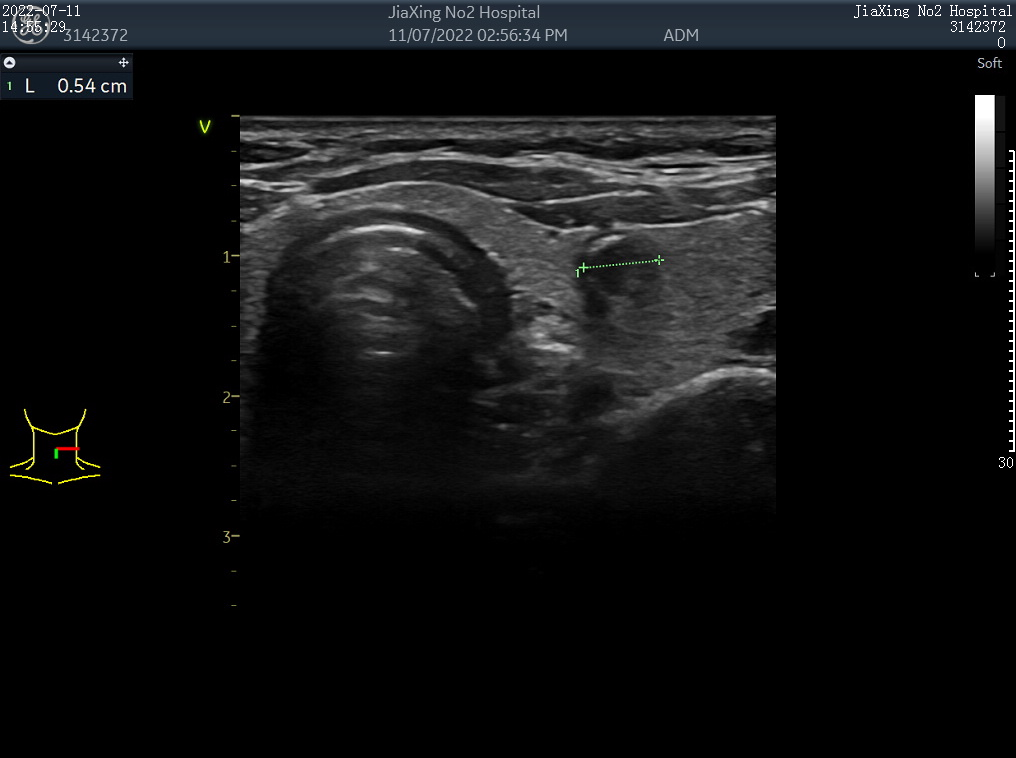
Thyroid sonography.
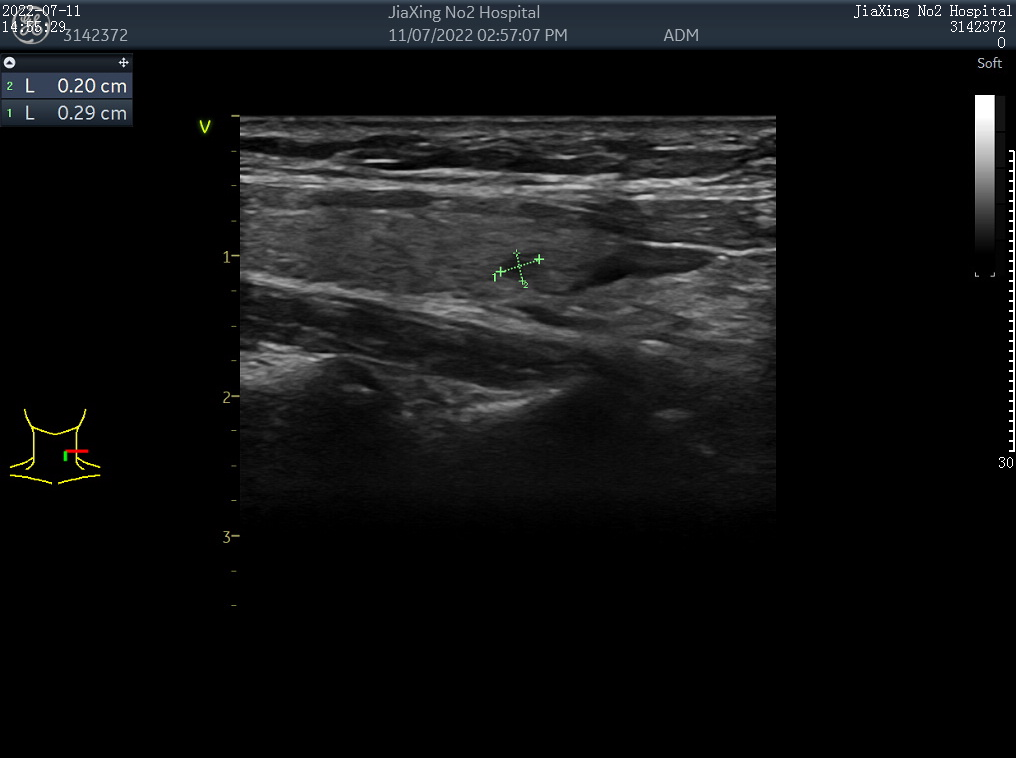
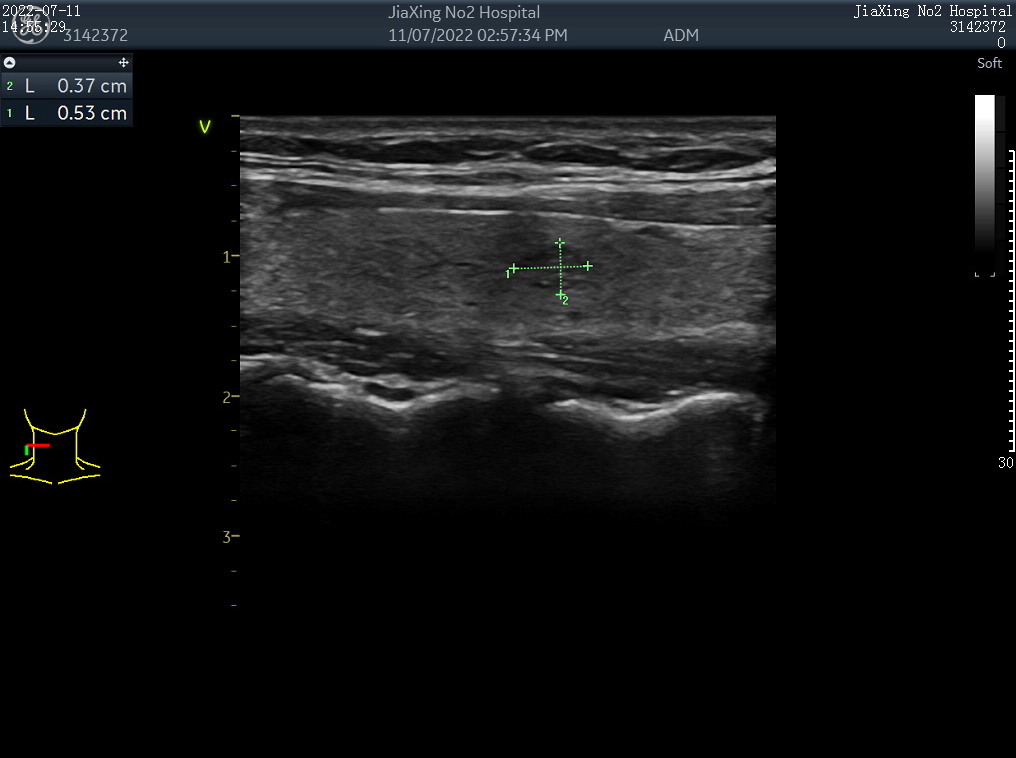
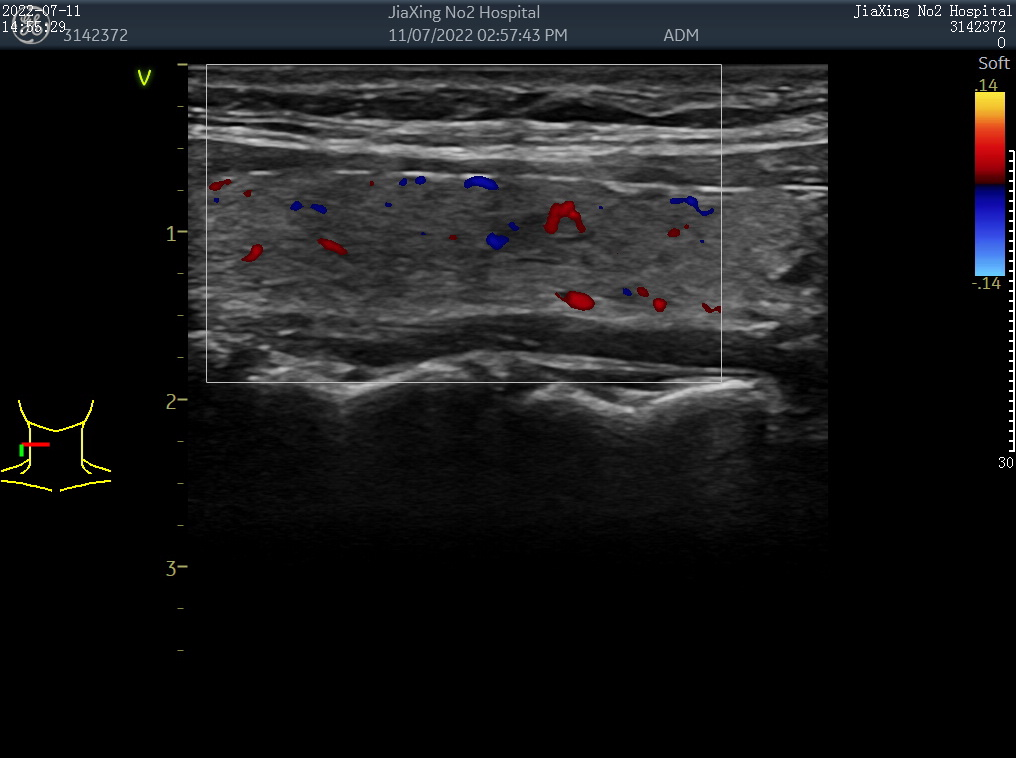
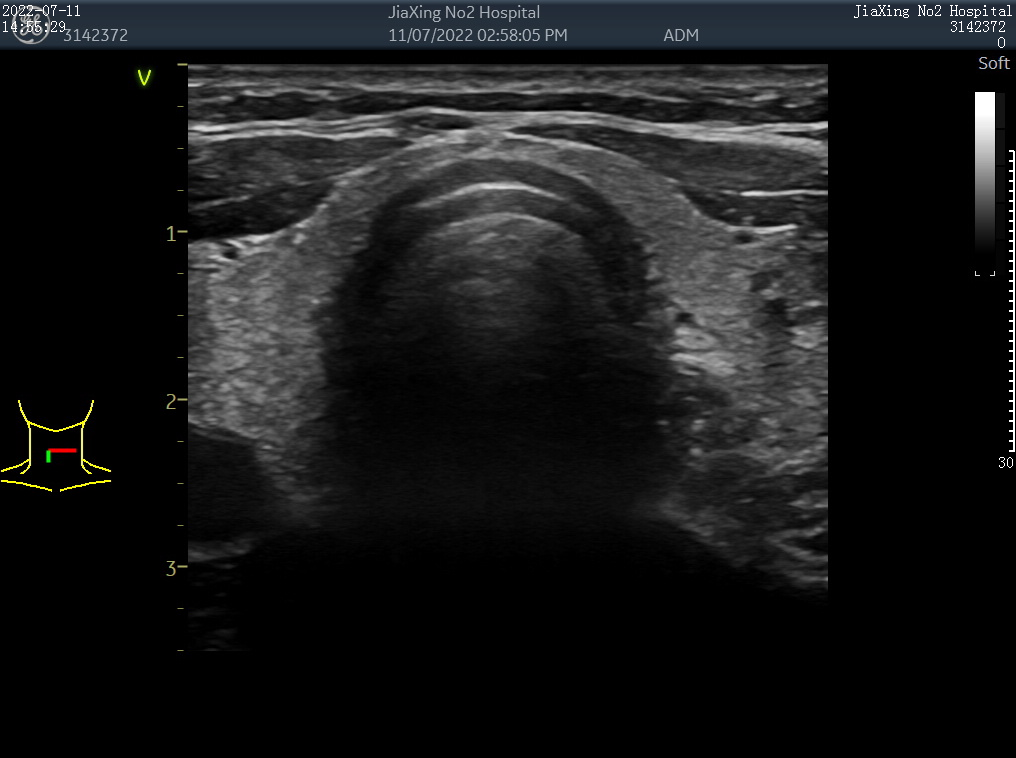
B-mode: images 1, 2, 3 and 5. Colour Doppler: image 4. Transverse: images 1 and 5. Calipers on images 1, 2 and 3.
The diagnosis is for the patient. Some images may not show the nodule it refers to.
Final histological diagnosis after thyroidectomy: benign.